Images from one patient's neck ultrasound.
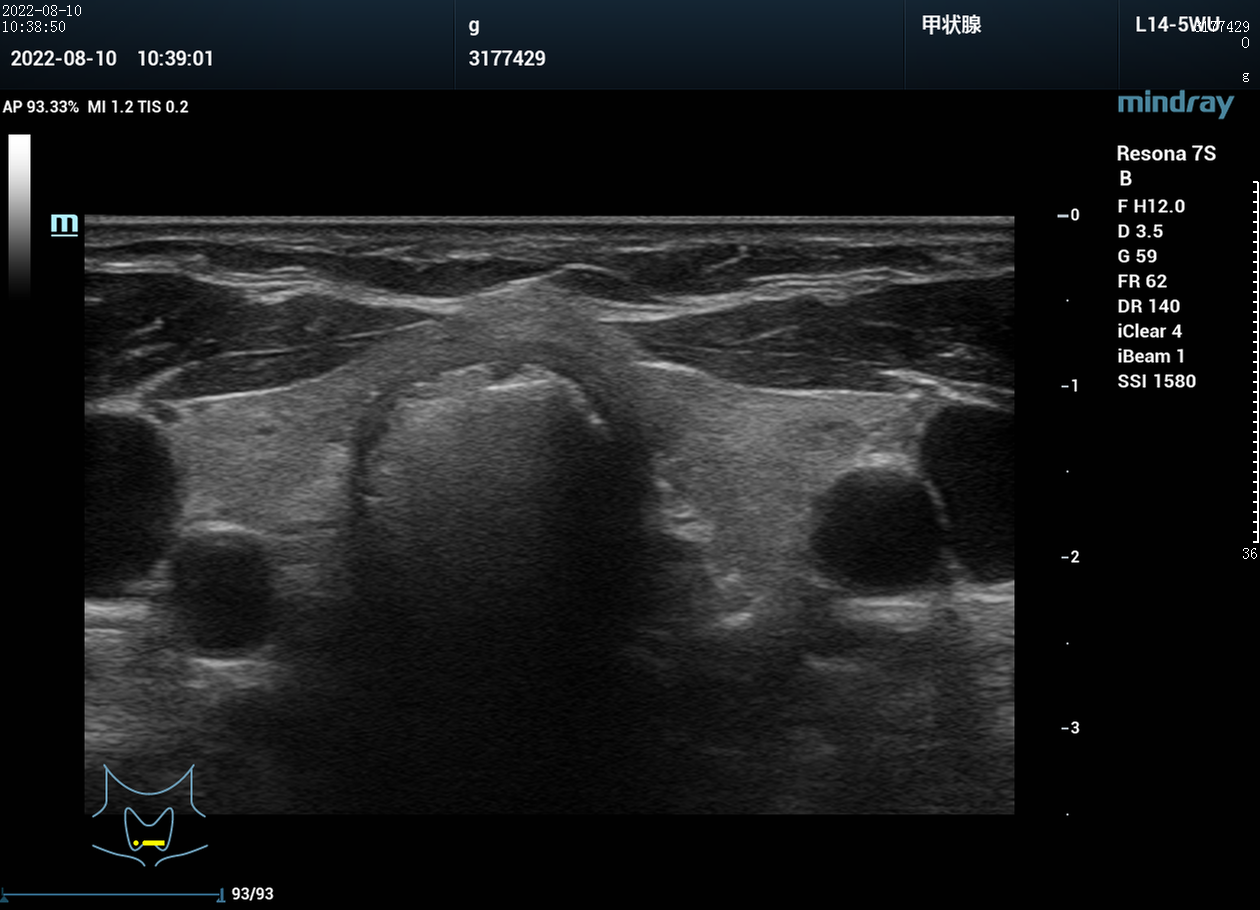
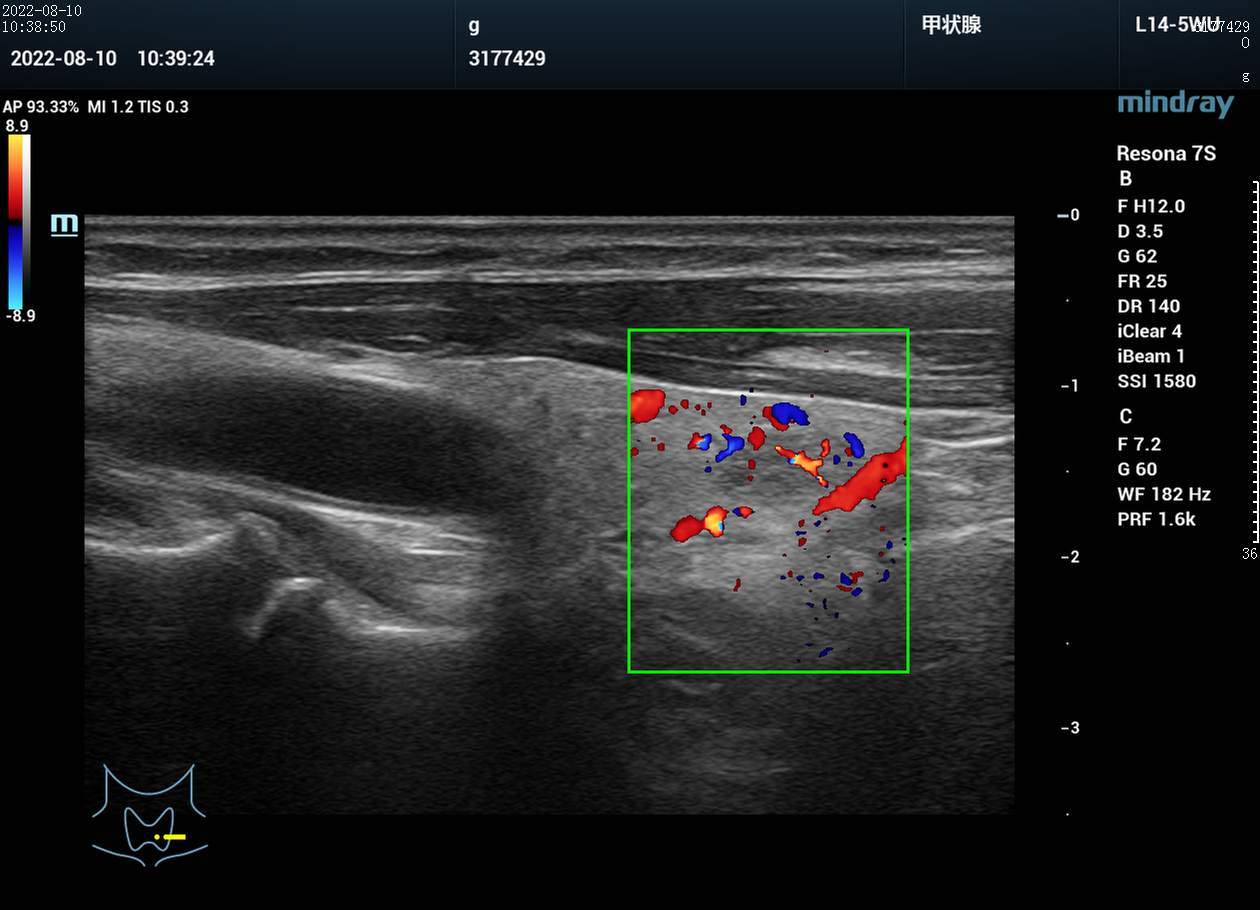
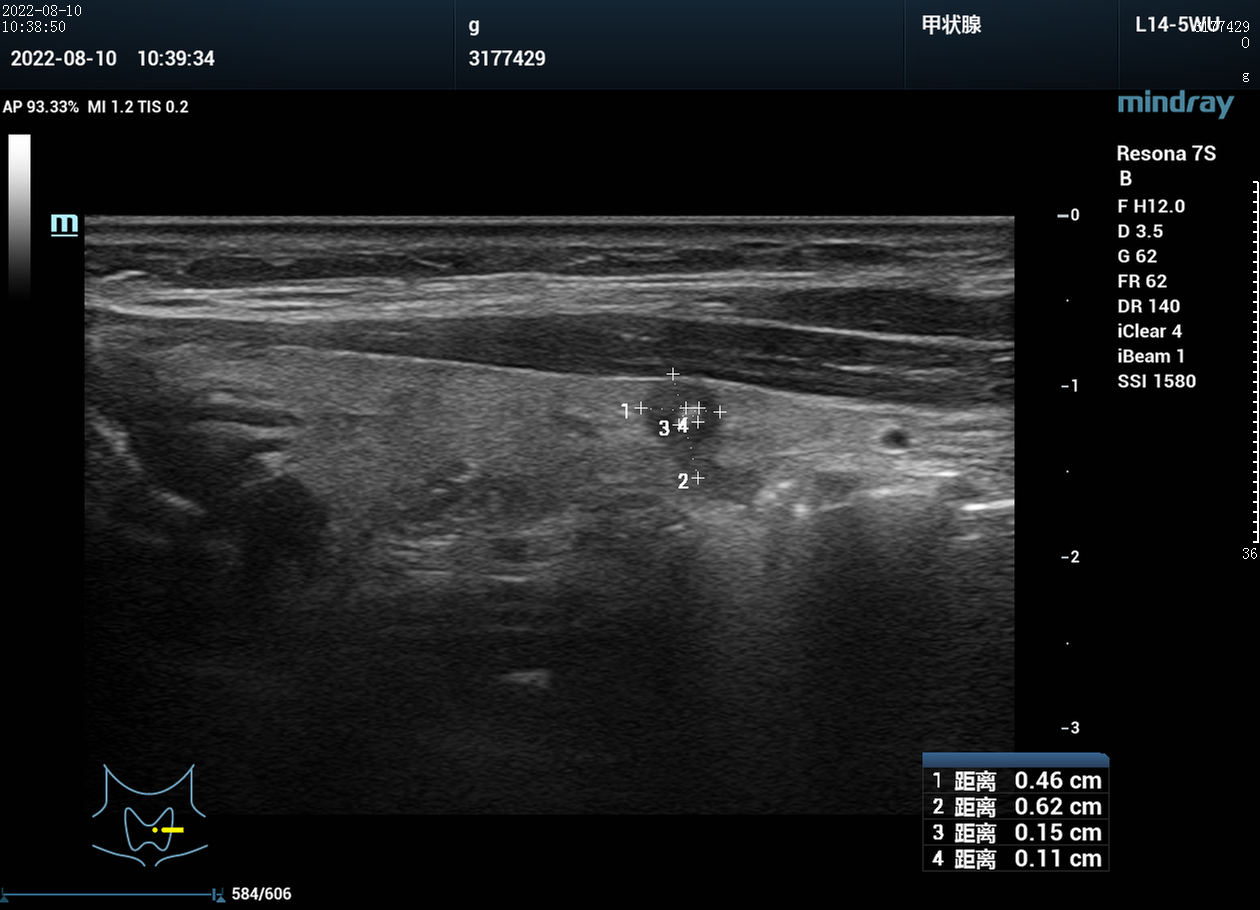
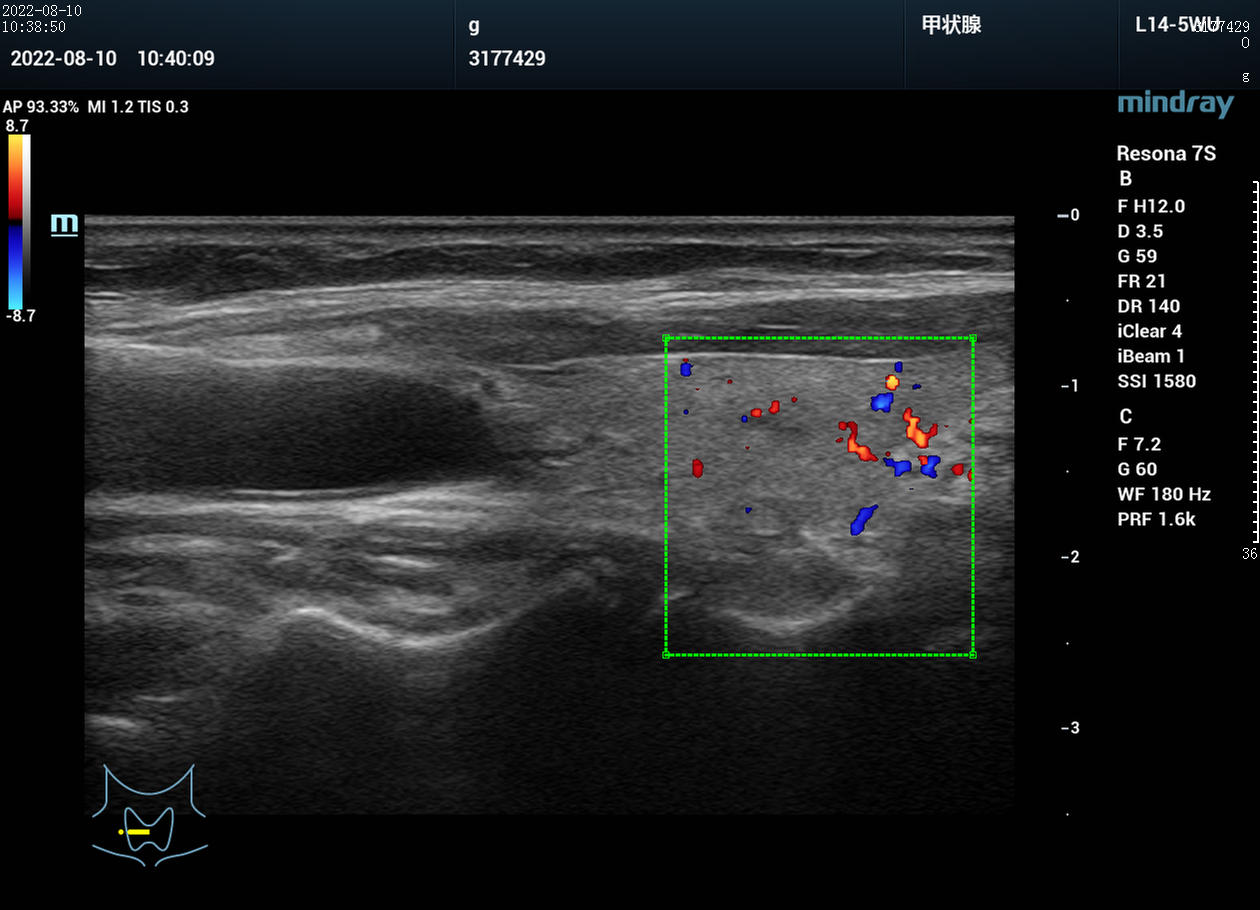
B-mode: images 1 and 3. Colour Doppler: images 2 and 4. Transverse: image 1. Calipers on image 3.
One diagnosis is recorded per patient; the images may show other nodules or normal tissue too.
Final histological diagnosis after thyroidectomy: malignant.